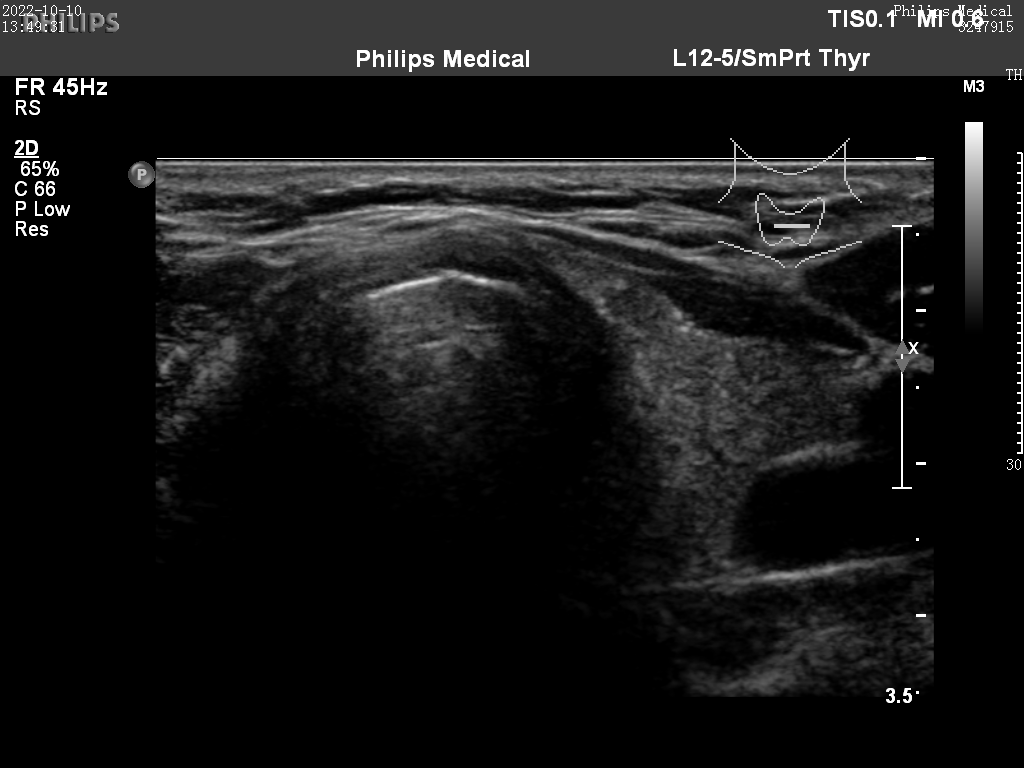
Neck ultrasound for thyroid disease.
Image 1: Grey-scale, transverse.
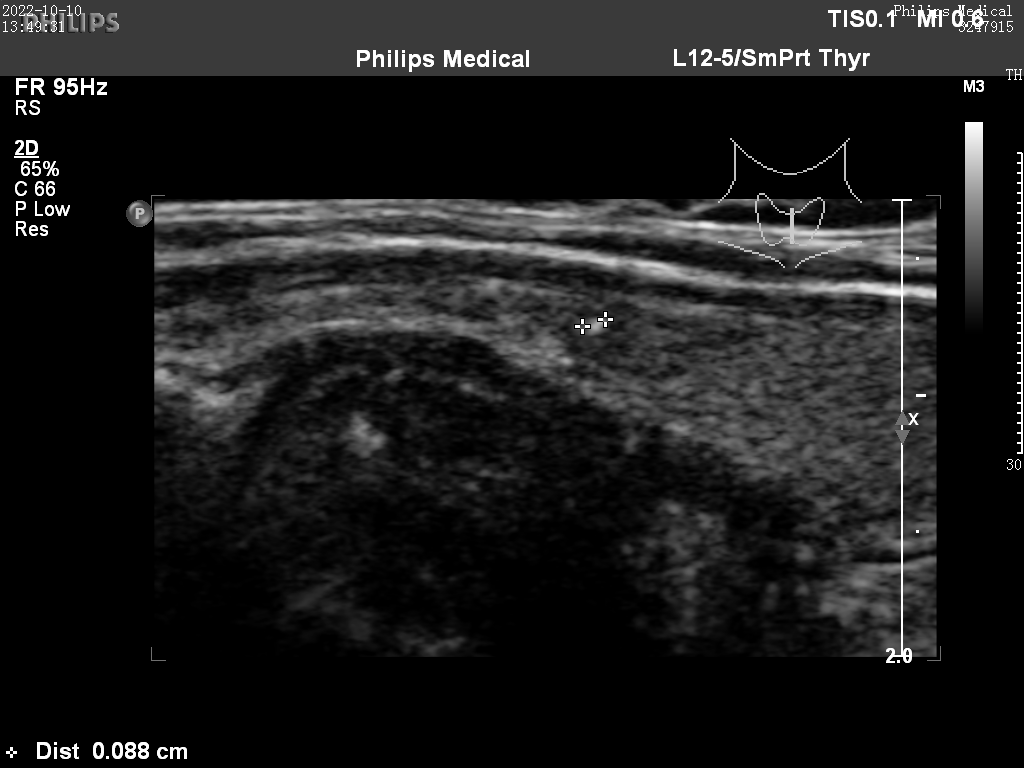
Image 2: Grey-scale, longitudinal, calipers placed.
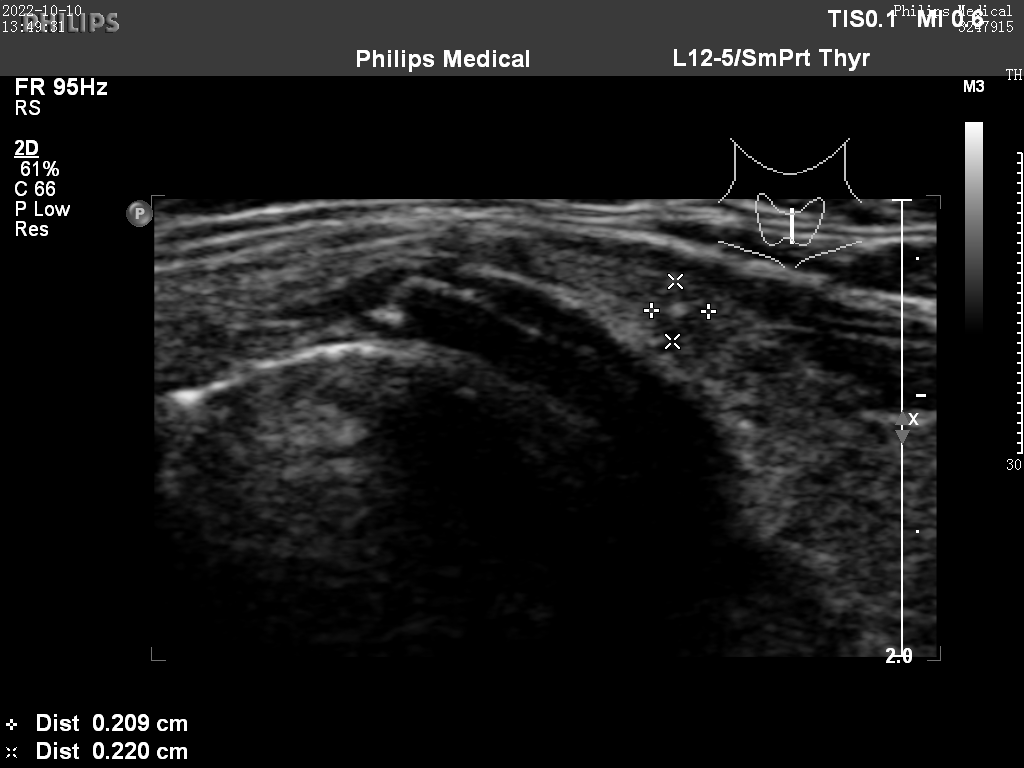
Image 3: Grey-scale, longitudinal, calipers placed.
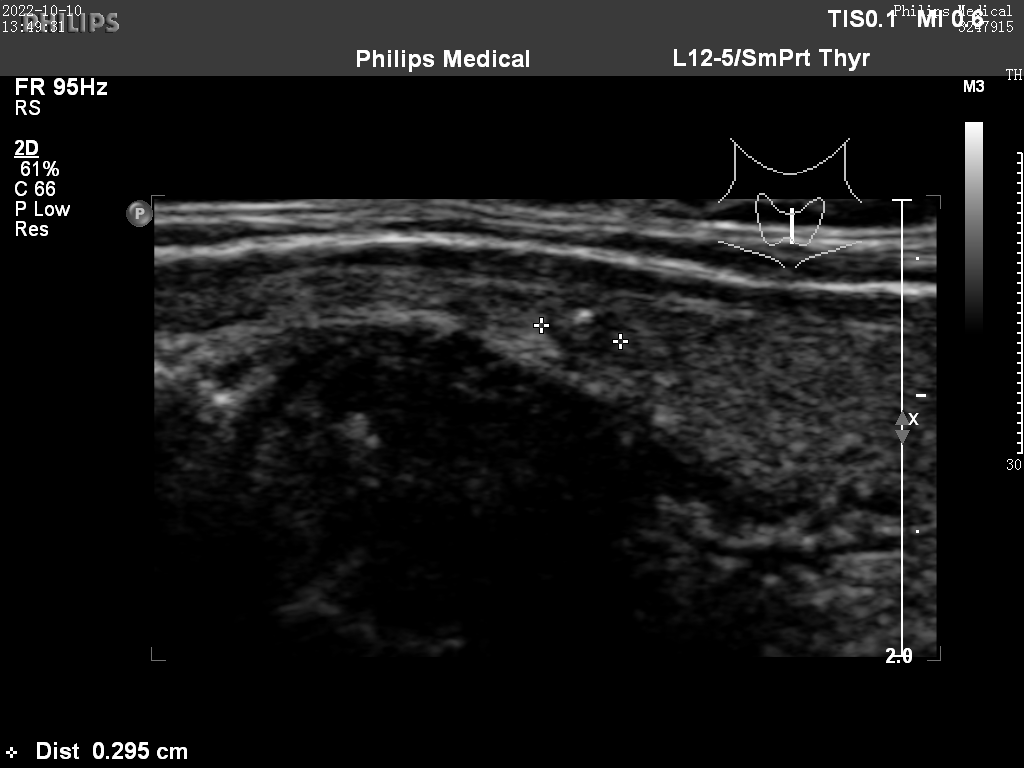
Image 4: Grey-scale, longitudinal, calipers placed.
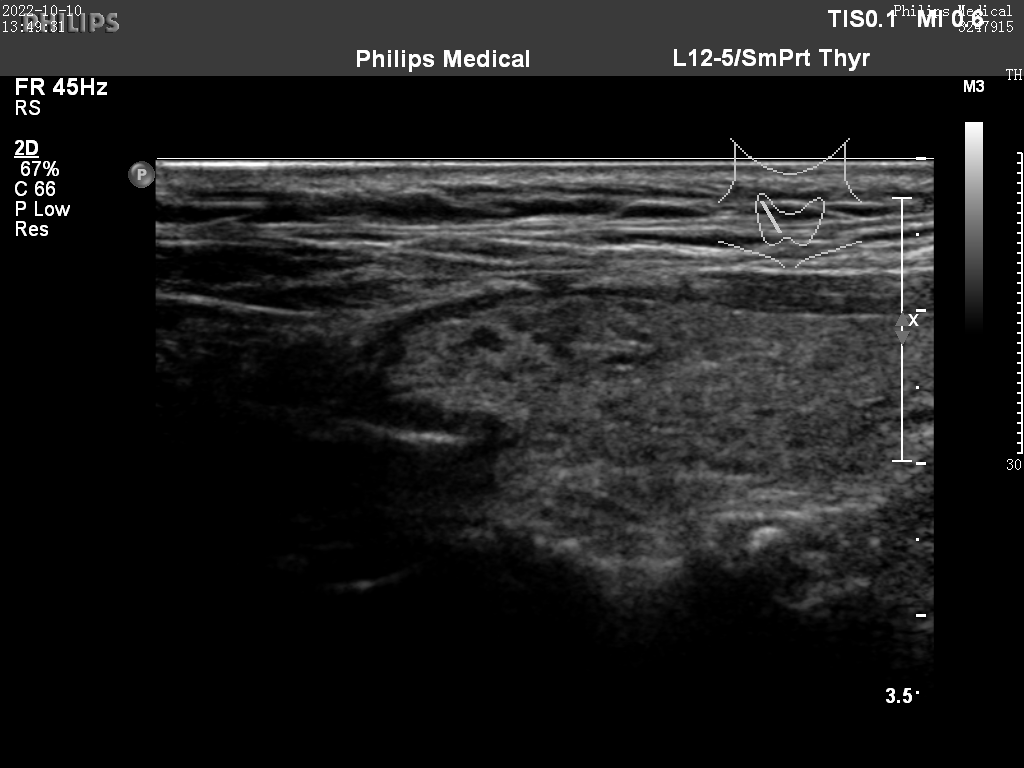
Image 5: Grey-scale.
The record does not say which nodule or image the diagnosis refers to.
Histology (surgical specimen): benign.